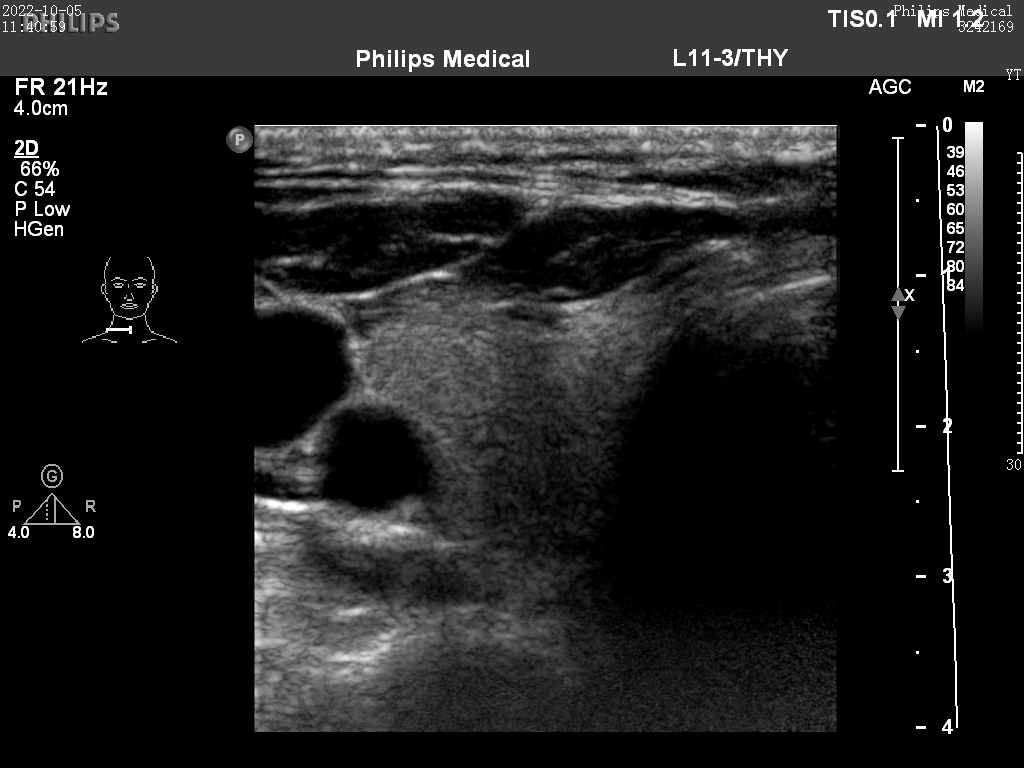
Thyroid ultrasound examination.
Image 1: Grey-scale, transverse.
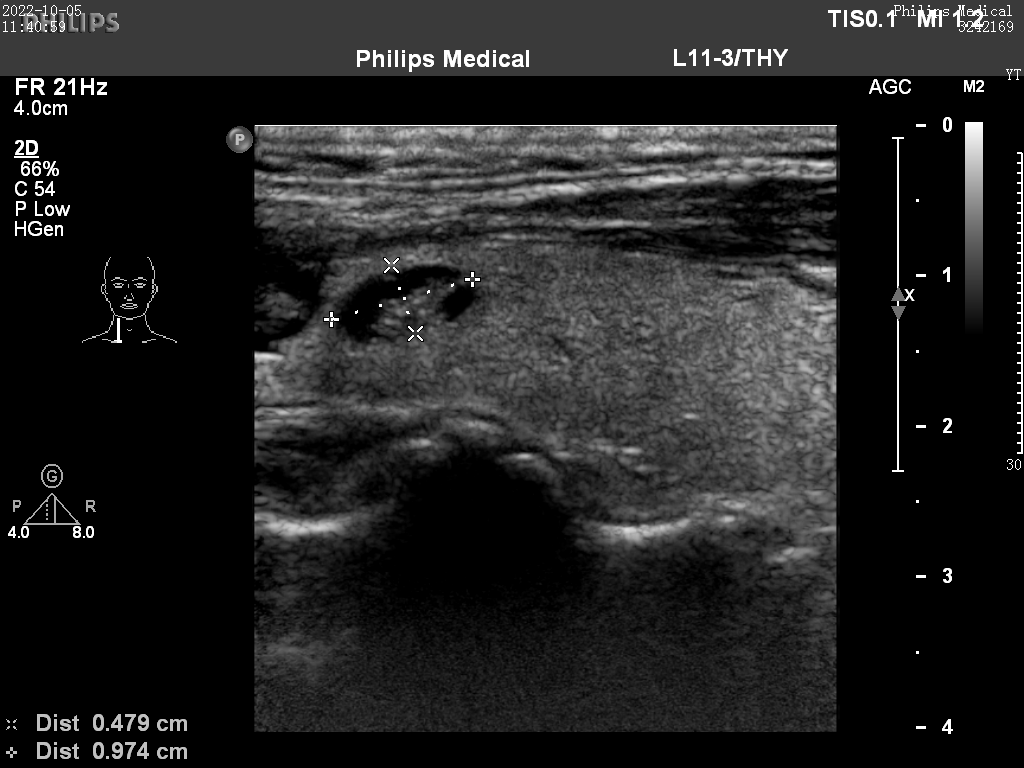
Image 2: Grey-scale, calipers placed.
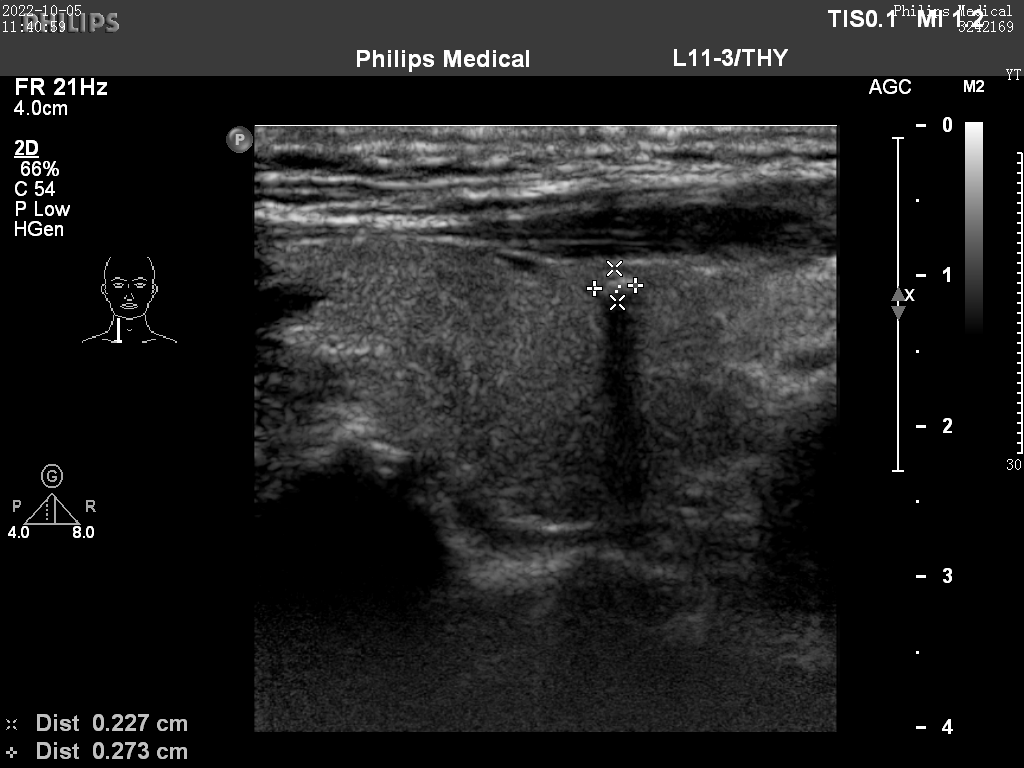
Image 3: Grey-scale, calipers placed.
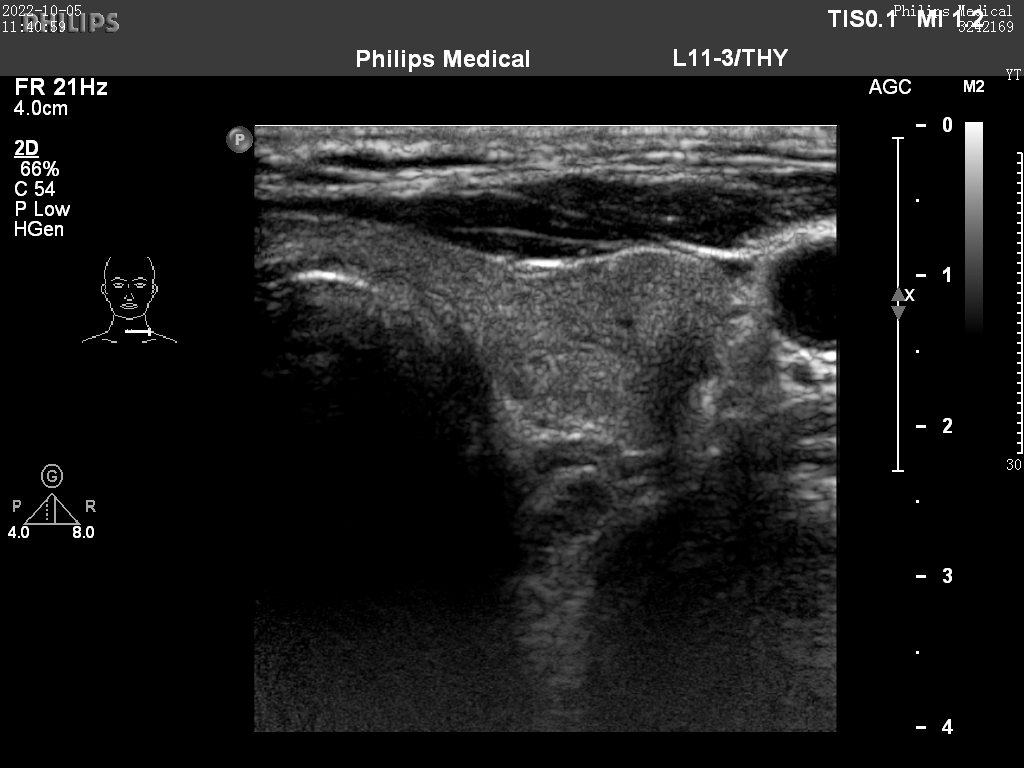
Image 4: Grey-scale, transverse.
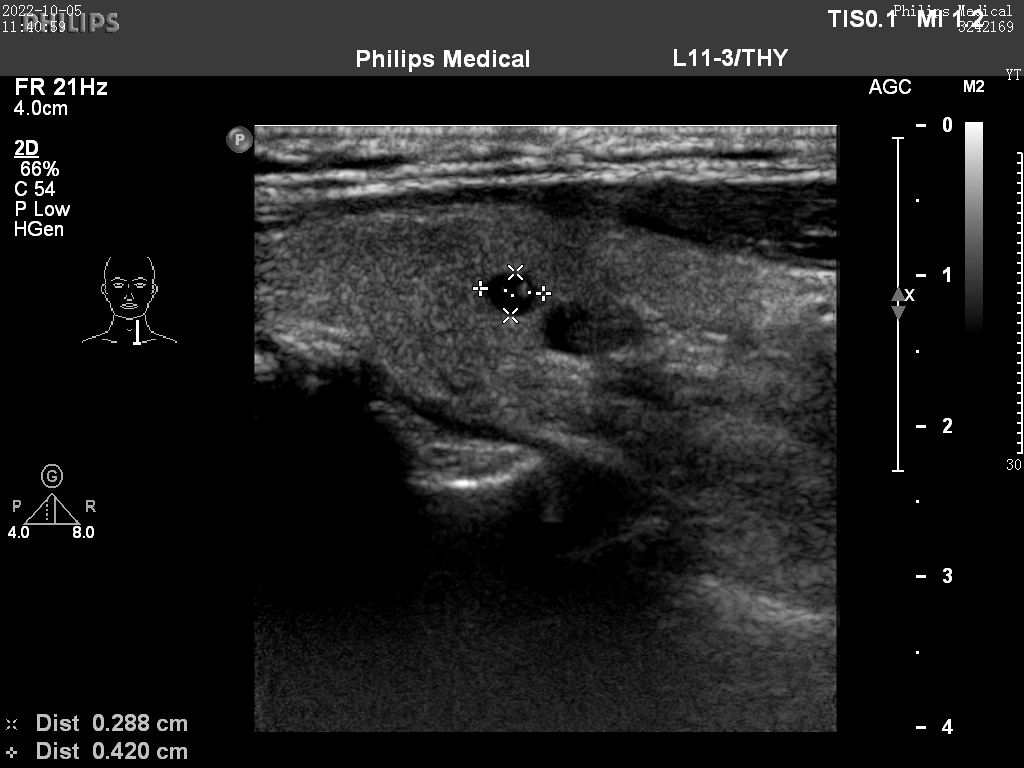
Image 5: Grey-scale, longitudinal, calipers placed.
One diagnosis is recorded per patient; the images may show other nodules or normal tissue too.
Postoperative pathology: malignant.